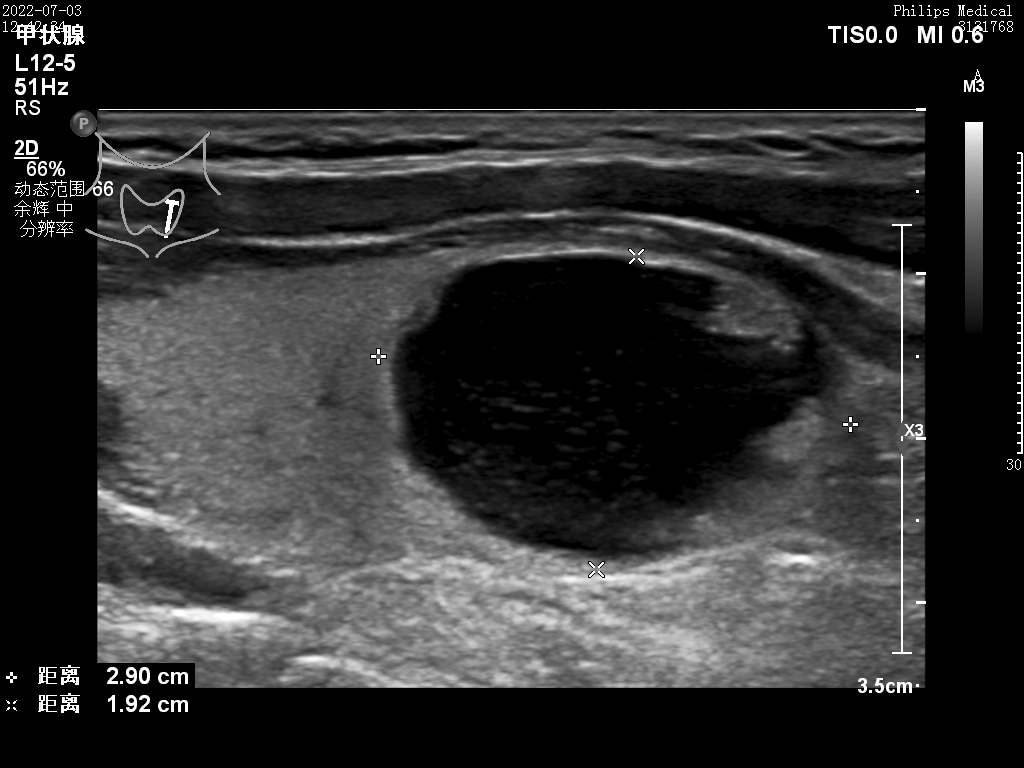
Thyroid and neck sonography.
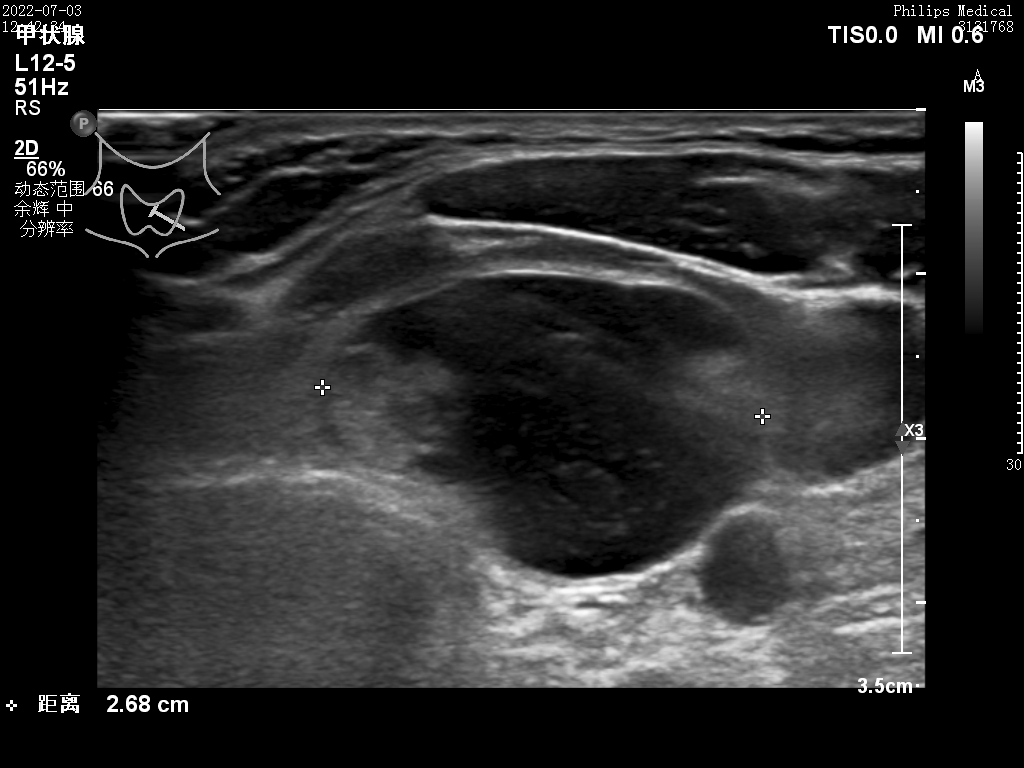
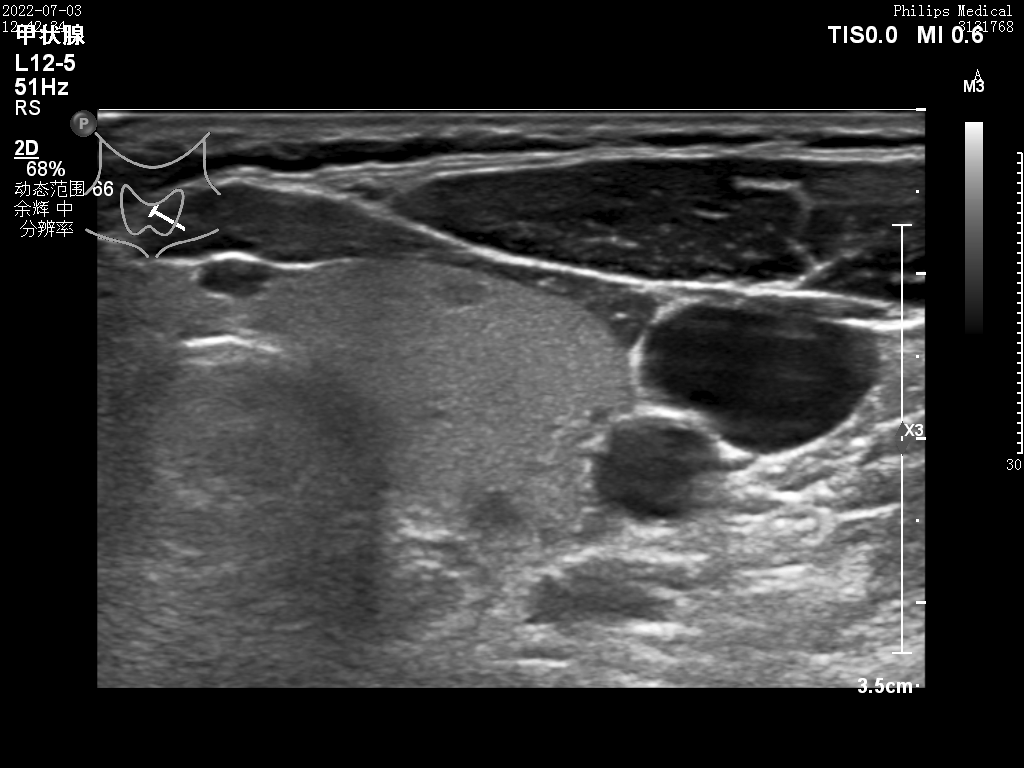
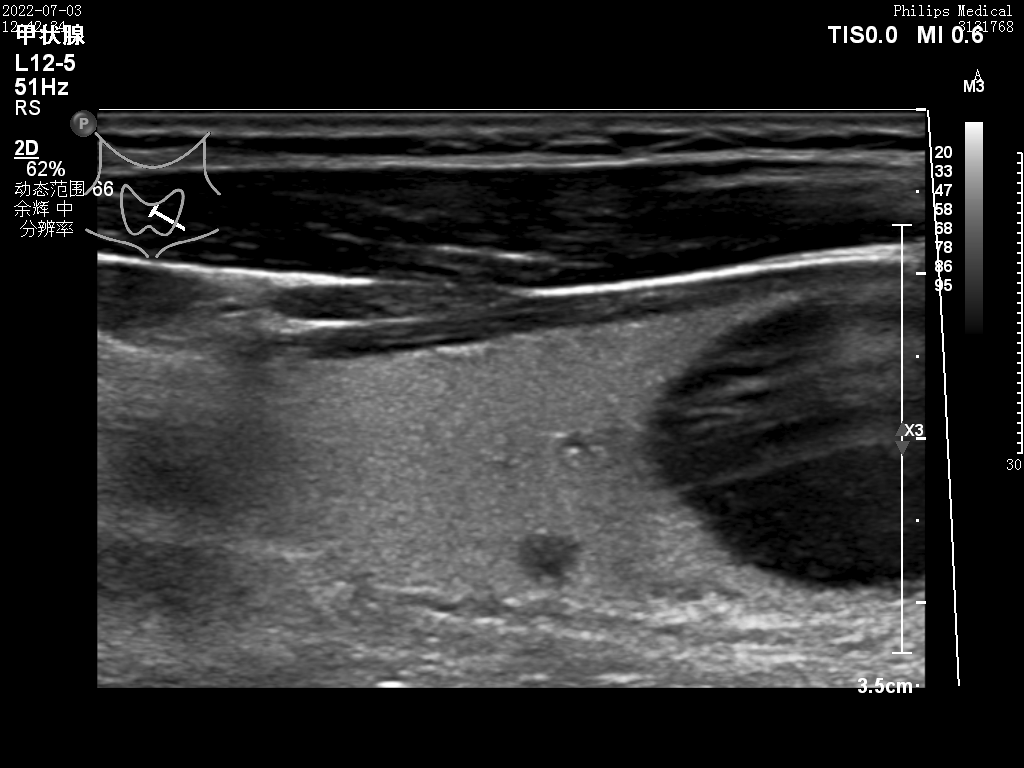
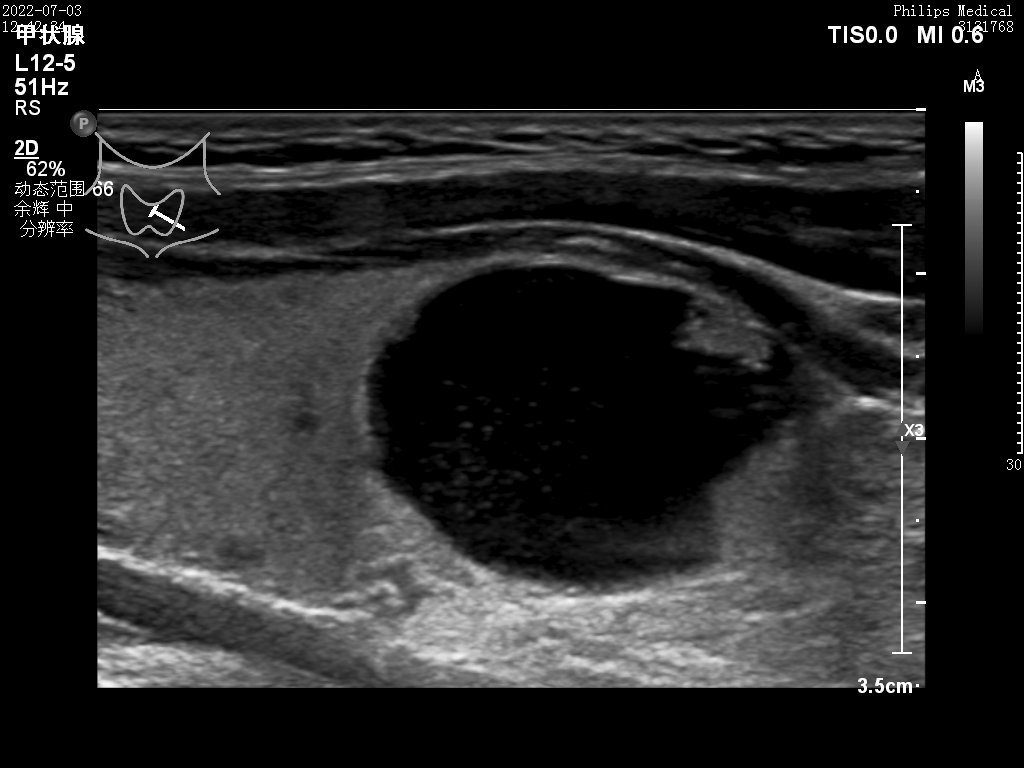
B-mode: all images. Longitudinal: image 1. Calipers are placed on images 1 and 2.
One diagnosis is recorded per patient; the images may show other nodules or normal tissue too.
Final histological diagnosis after thyroidectomy: benign.